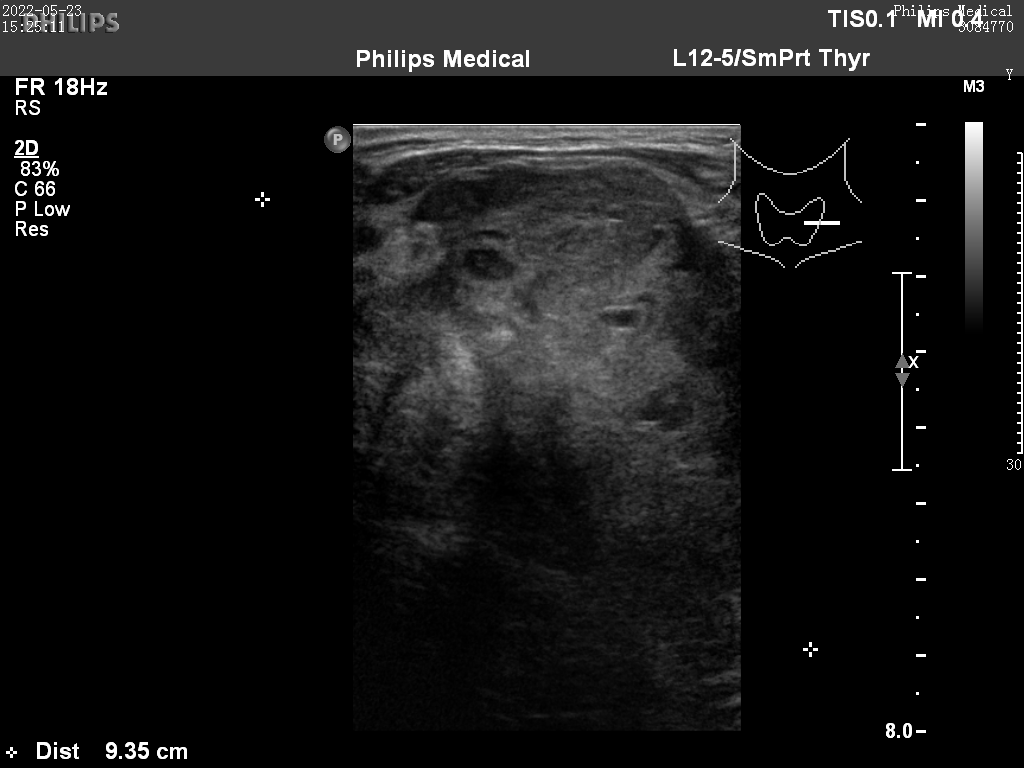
Thyroid ultrasound examination, with neck views.
Image 1: Grey-scale, with calipers.
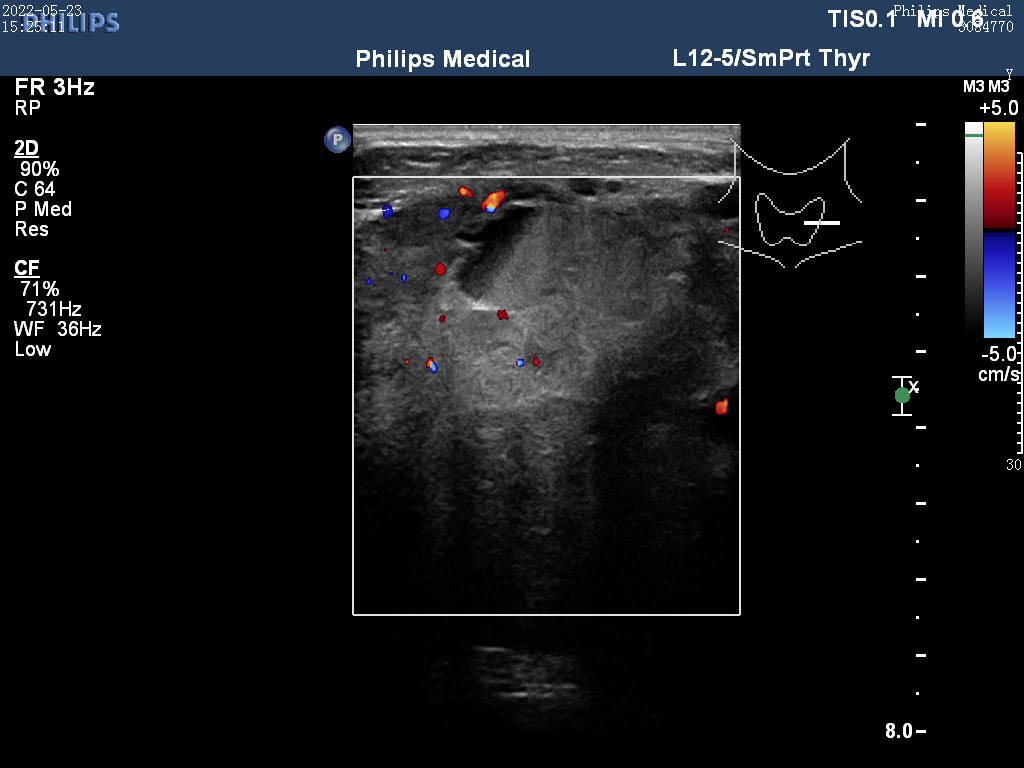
Image 2: Colour Doppler.
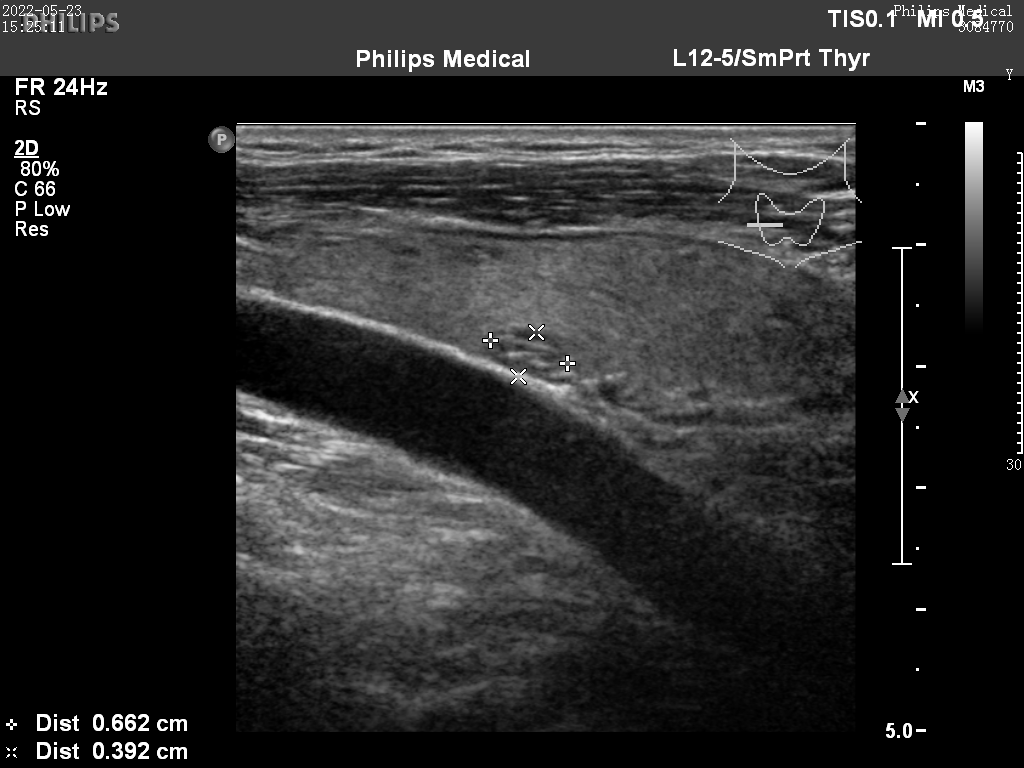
Image 3: Grey-scale, with calipers.
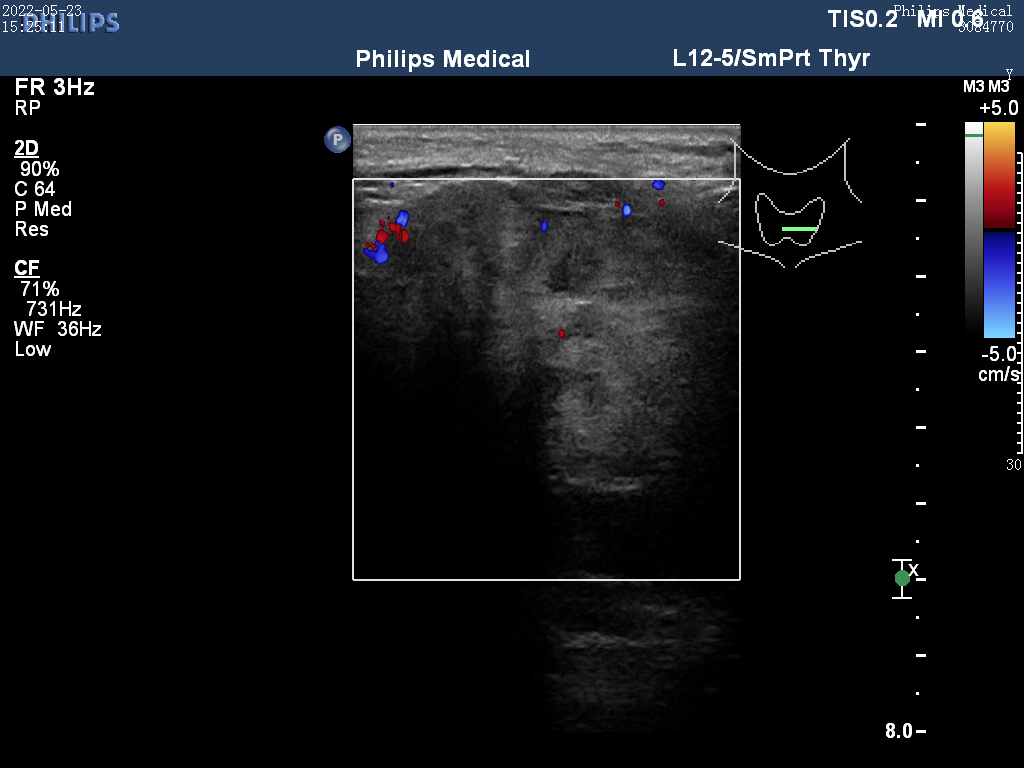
Image 4: Colour Doppler, transverse.
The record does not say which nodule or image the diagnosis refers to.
Pathology outcome: malignant.